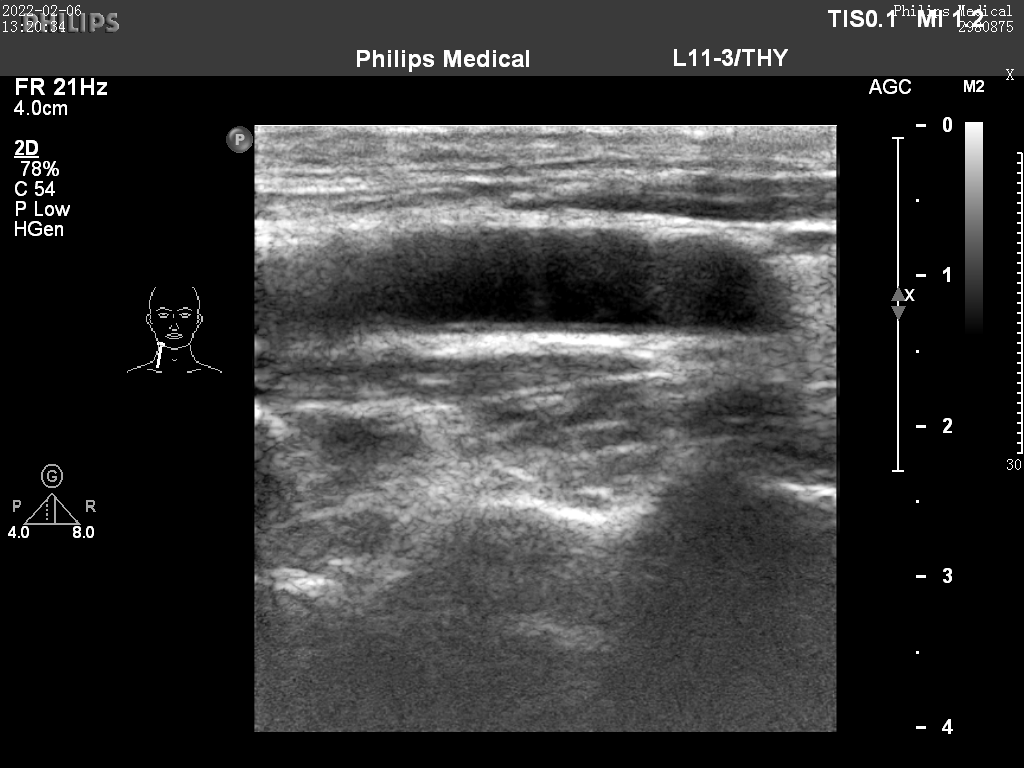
Neck ultrasound for thyroid disease.
Image 1: B-mode.
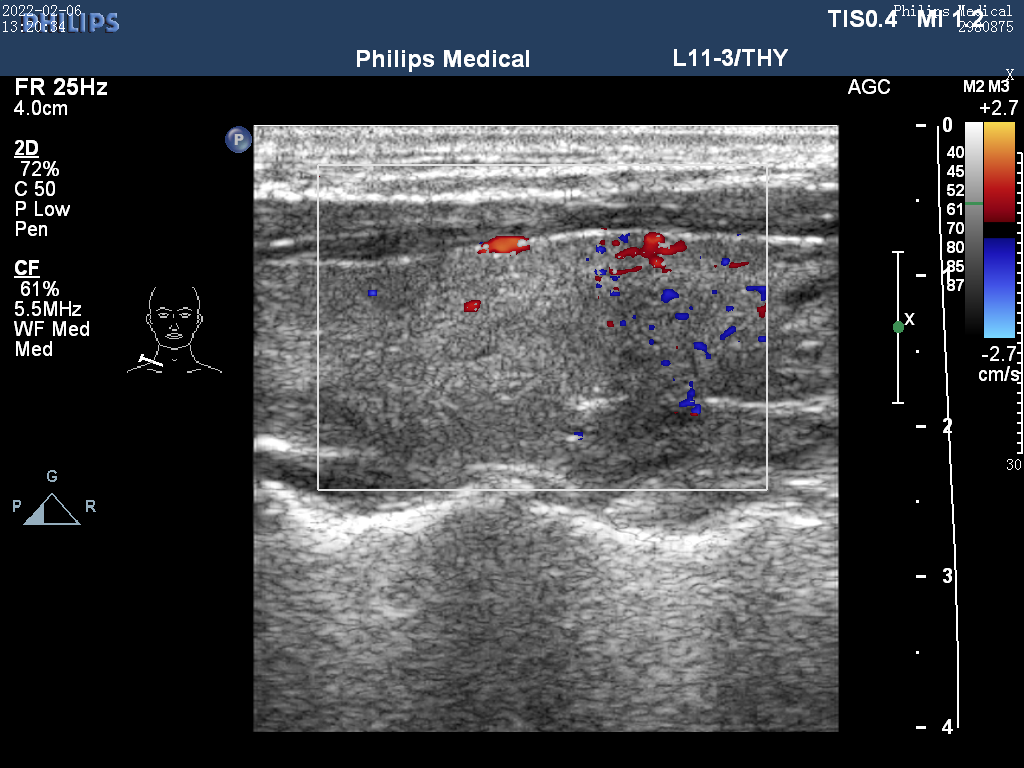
Image 2: Colour Doppler.
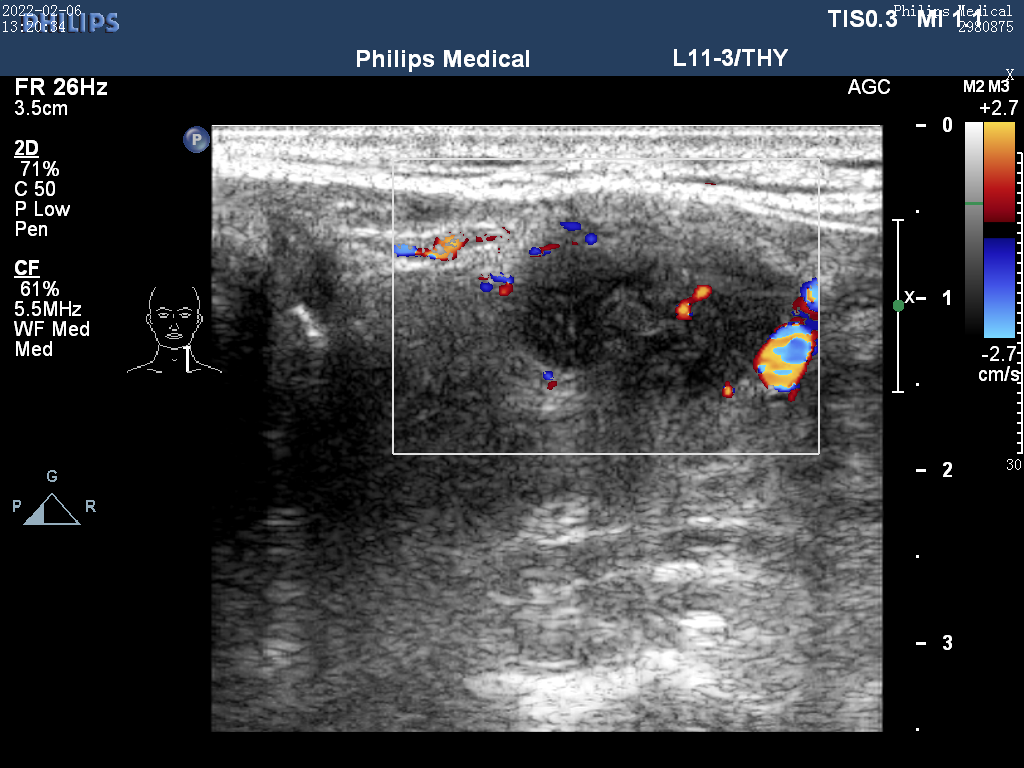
Image 3: Colour Doppler.
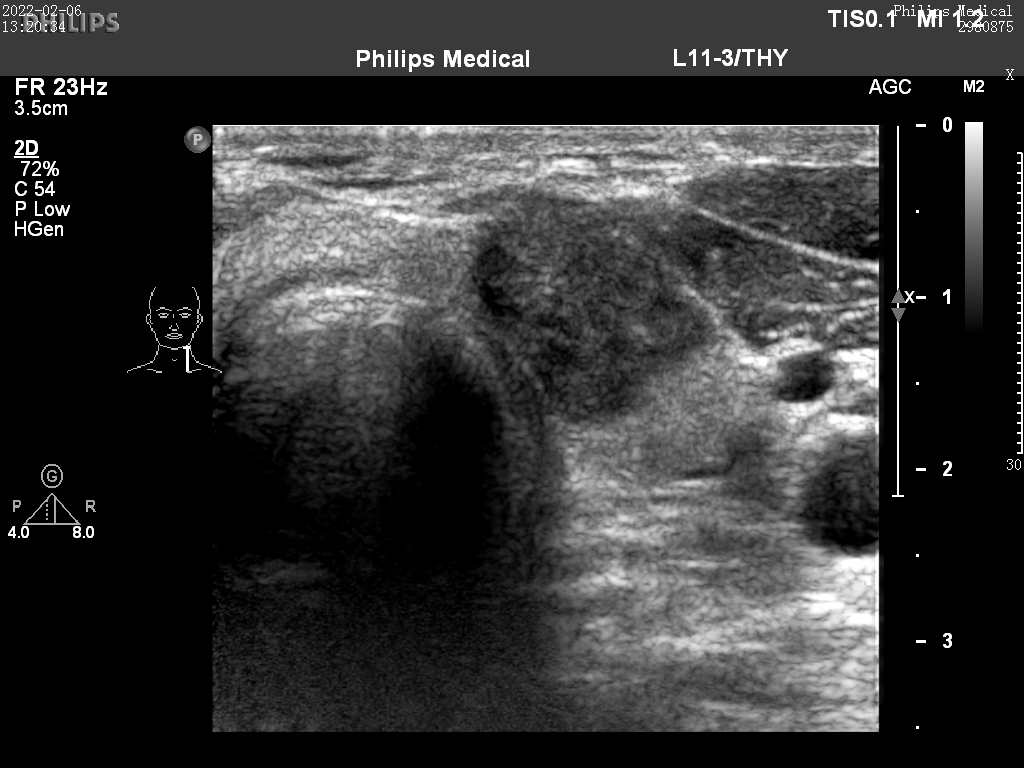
Image 4: B-mode.
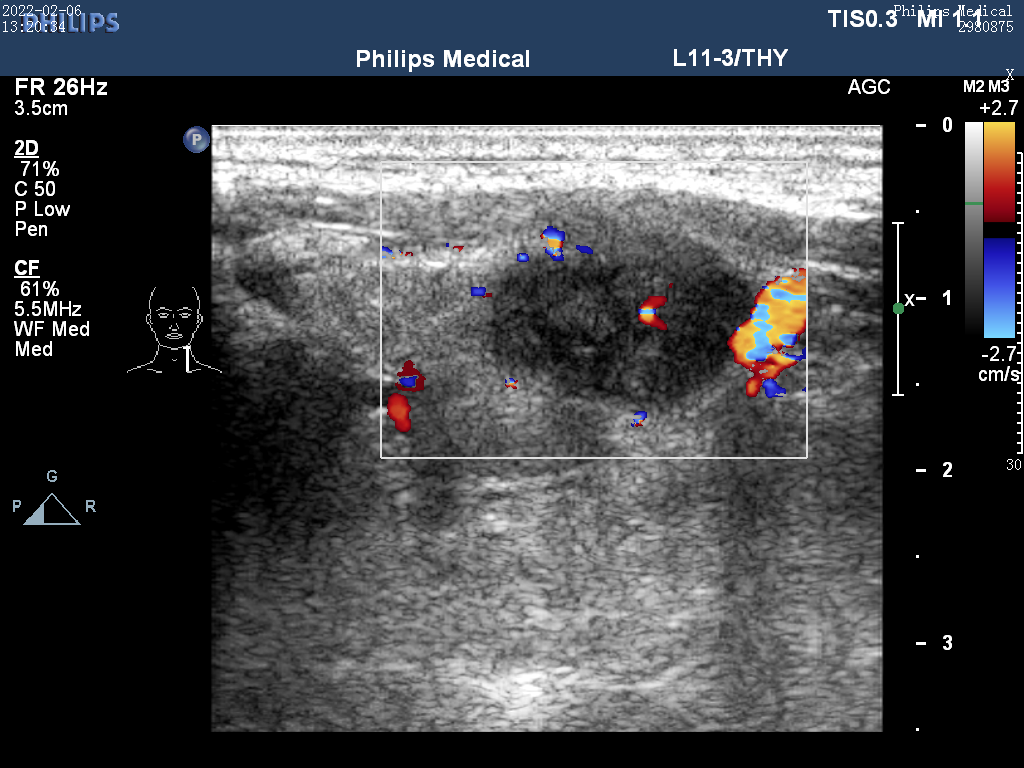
Image 5: Colour Doppler.
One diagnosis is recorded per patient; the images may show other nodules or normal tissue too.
Pathology after thyroid surgery: malignant.